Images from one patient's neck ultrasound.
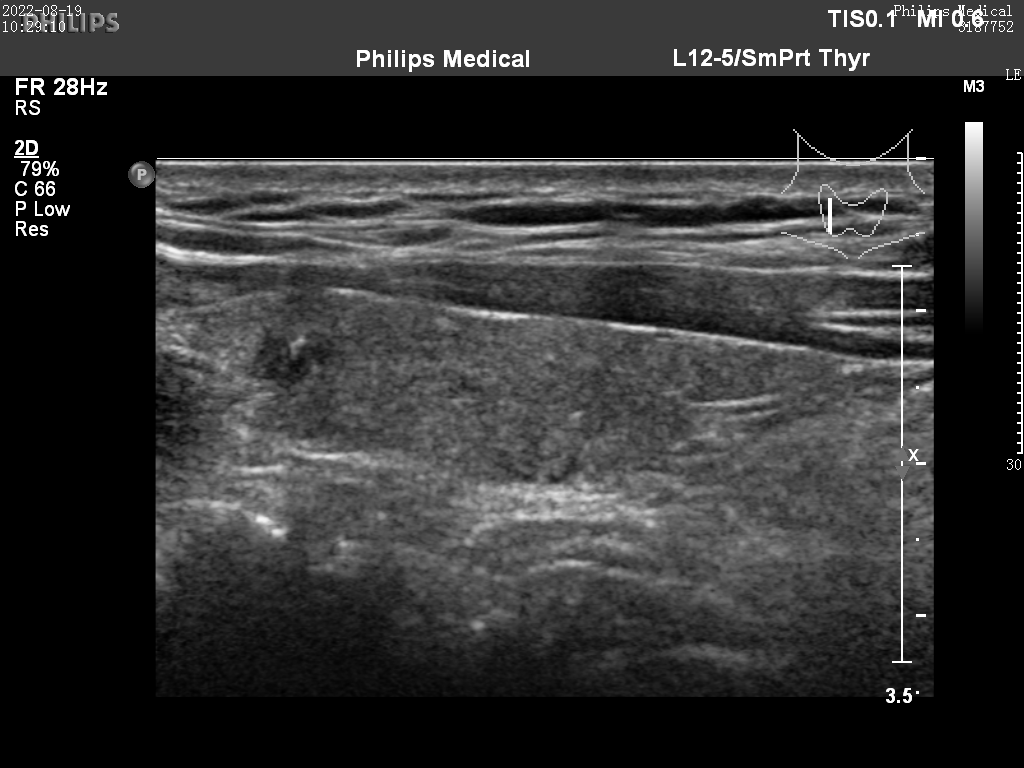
Image 1: B-mode, longitudinal.
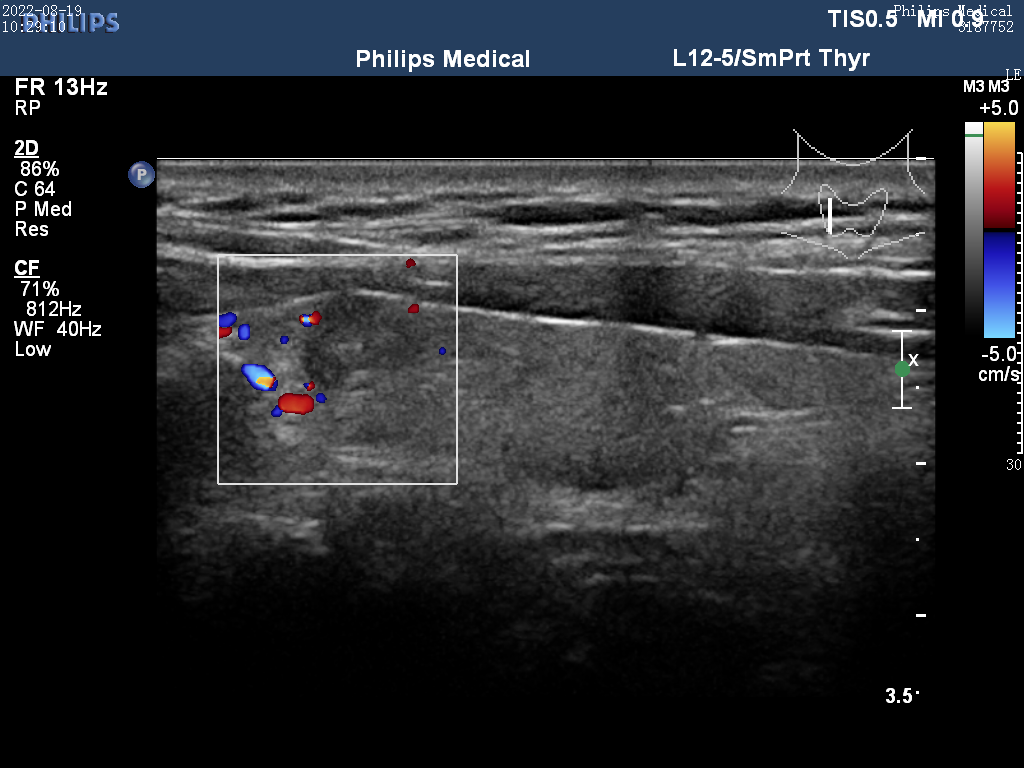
Image 2: Colour flow Doppler, longitudinal.
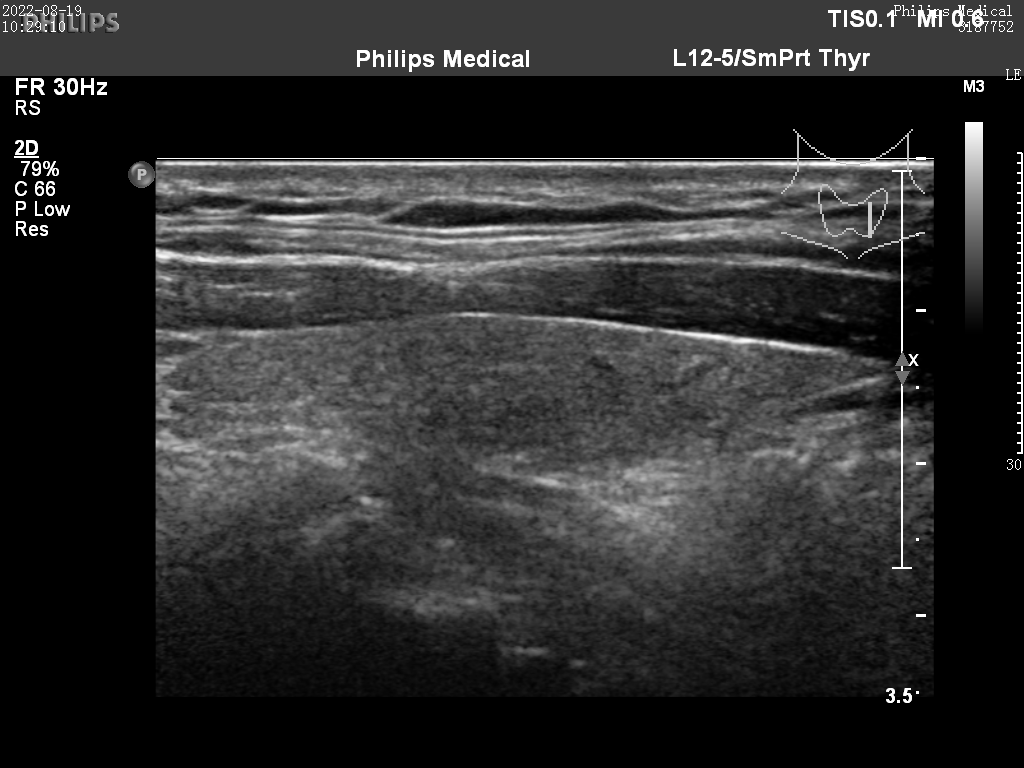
Image 3: B-mode, longitudinal.
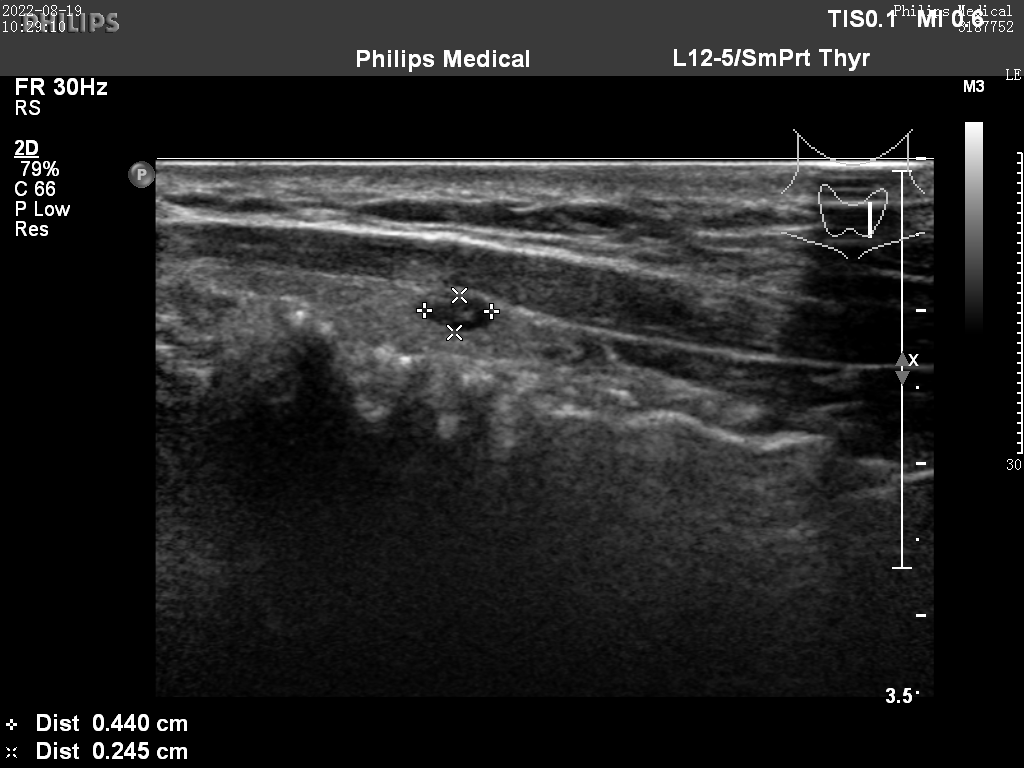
Image 4: B-mode, longitudinal, with calipers.
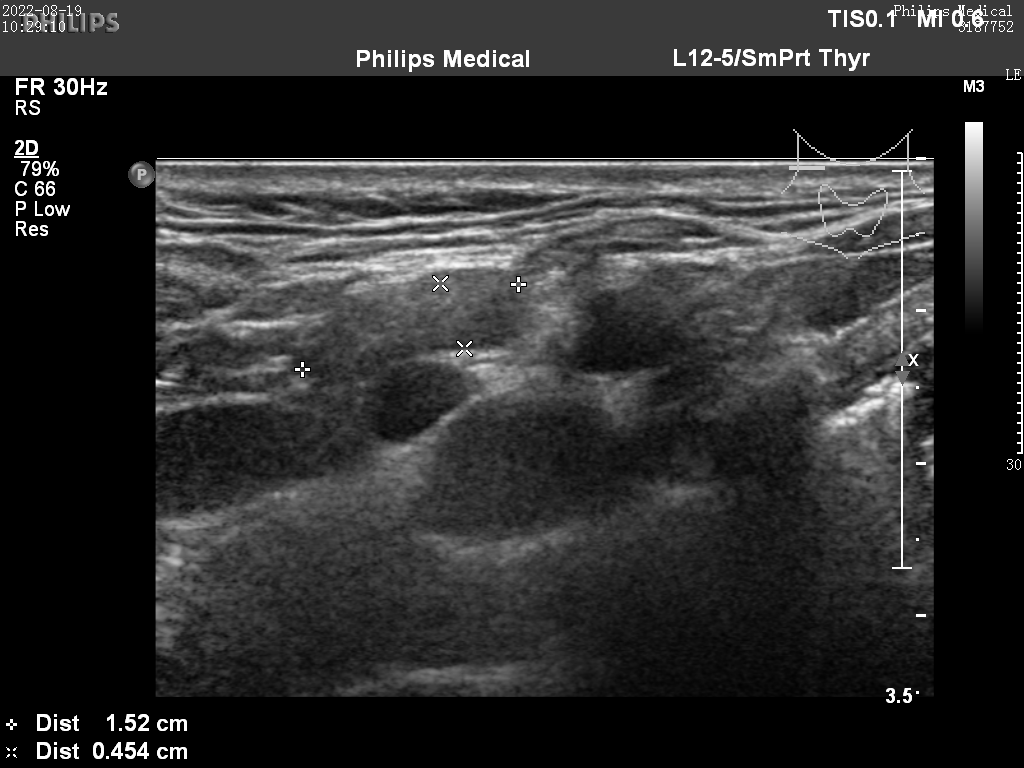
Image 5: B-mode, with calipers.
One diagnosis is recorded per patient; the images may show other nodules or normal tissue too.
Final histological diagnosis after thyroidectomy: malignant.